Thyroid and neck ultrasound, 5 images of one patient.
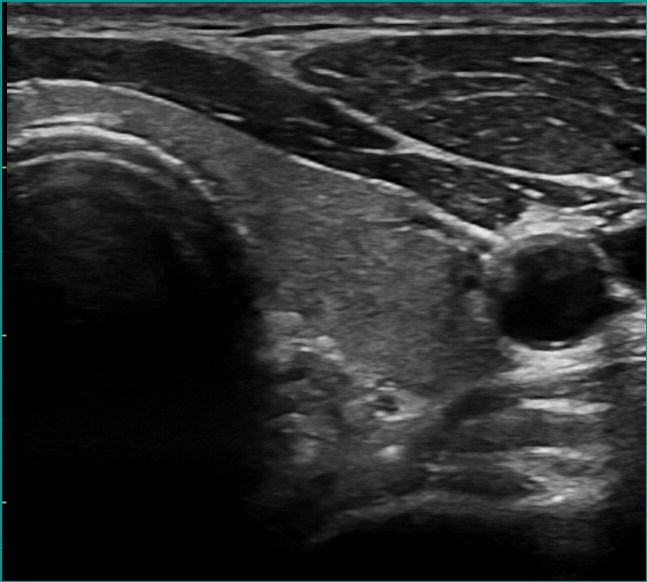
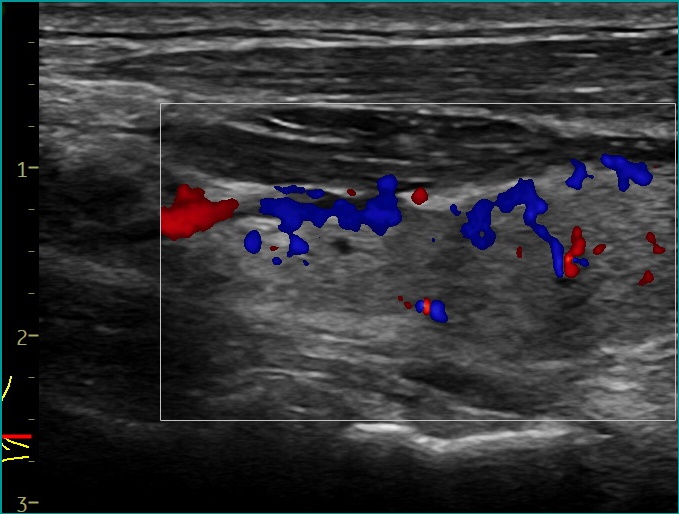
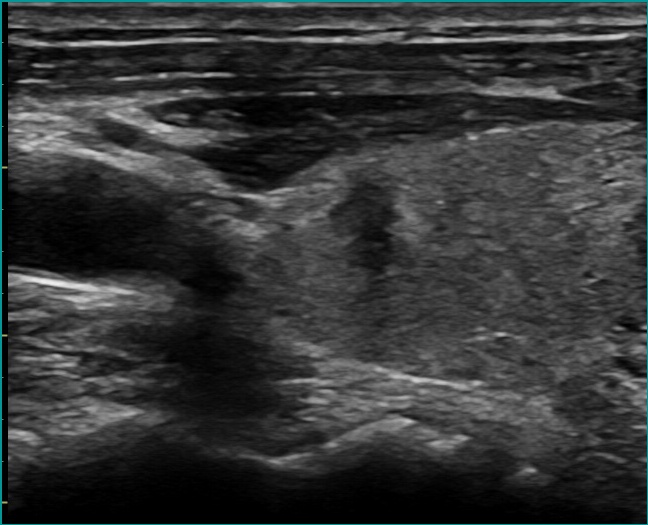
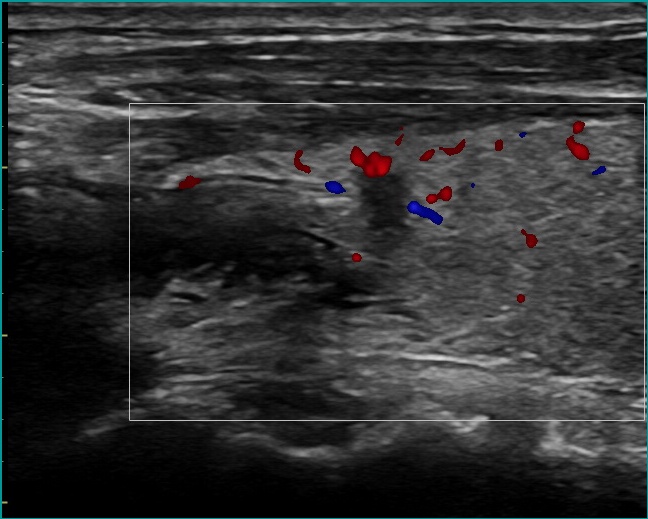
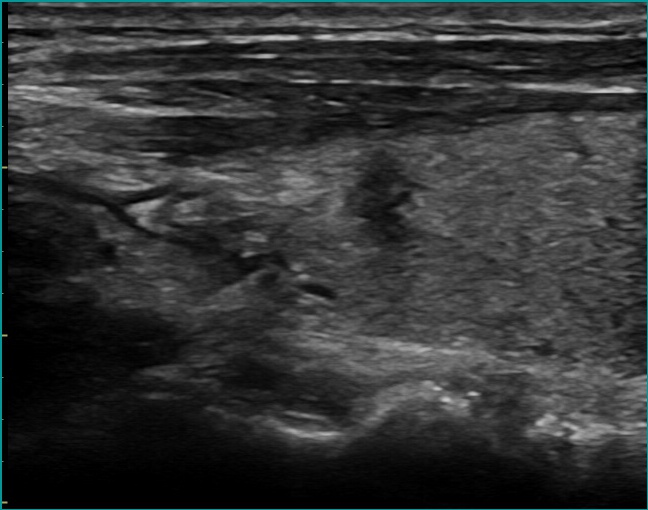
B-mode: images 1, 3 and 5. Colour flow Doppler: images 2 and 4. Transverse: image 1. Longitudinal: image 2. No calipers are shown.
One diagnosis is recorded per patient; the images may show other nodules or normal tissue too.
Surgical histology: malignant.